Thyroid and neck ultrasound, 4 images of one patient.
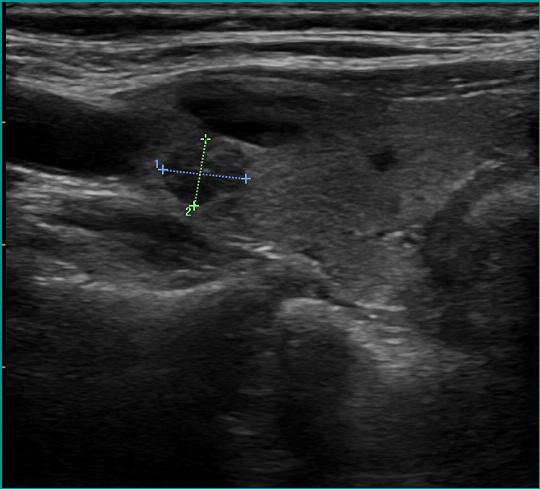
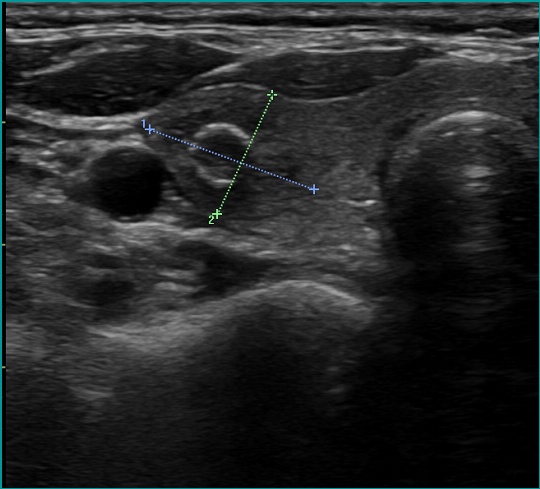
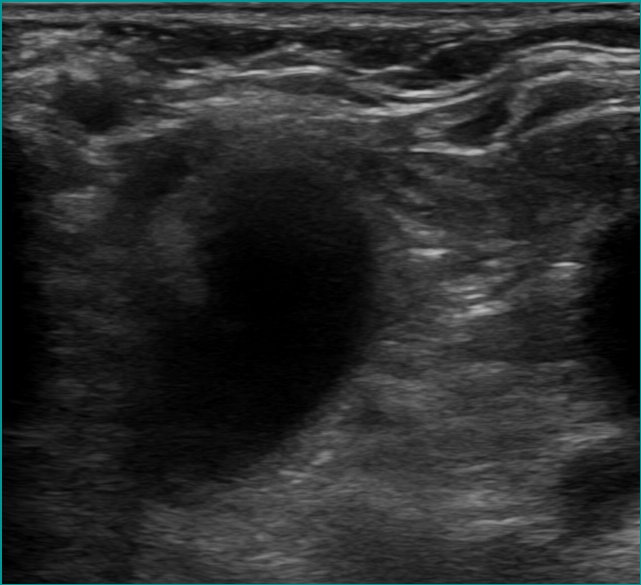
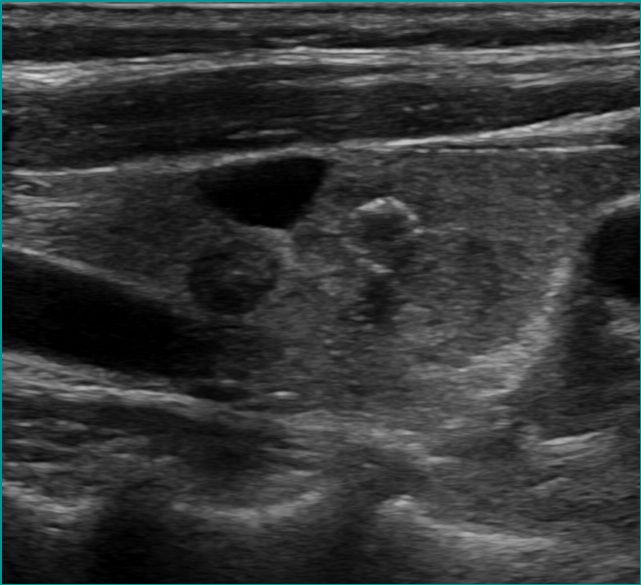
Grey-scale: all images. Transverse: image 2. Calipers are placed on images 1 and 2.
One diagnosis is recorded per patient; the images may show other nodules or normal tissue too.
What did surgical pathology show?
Pathology after thyroid surgery: malignant.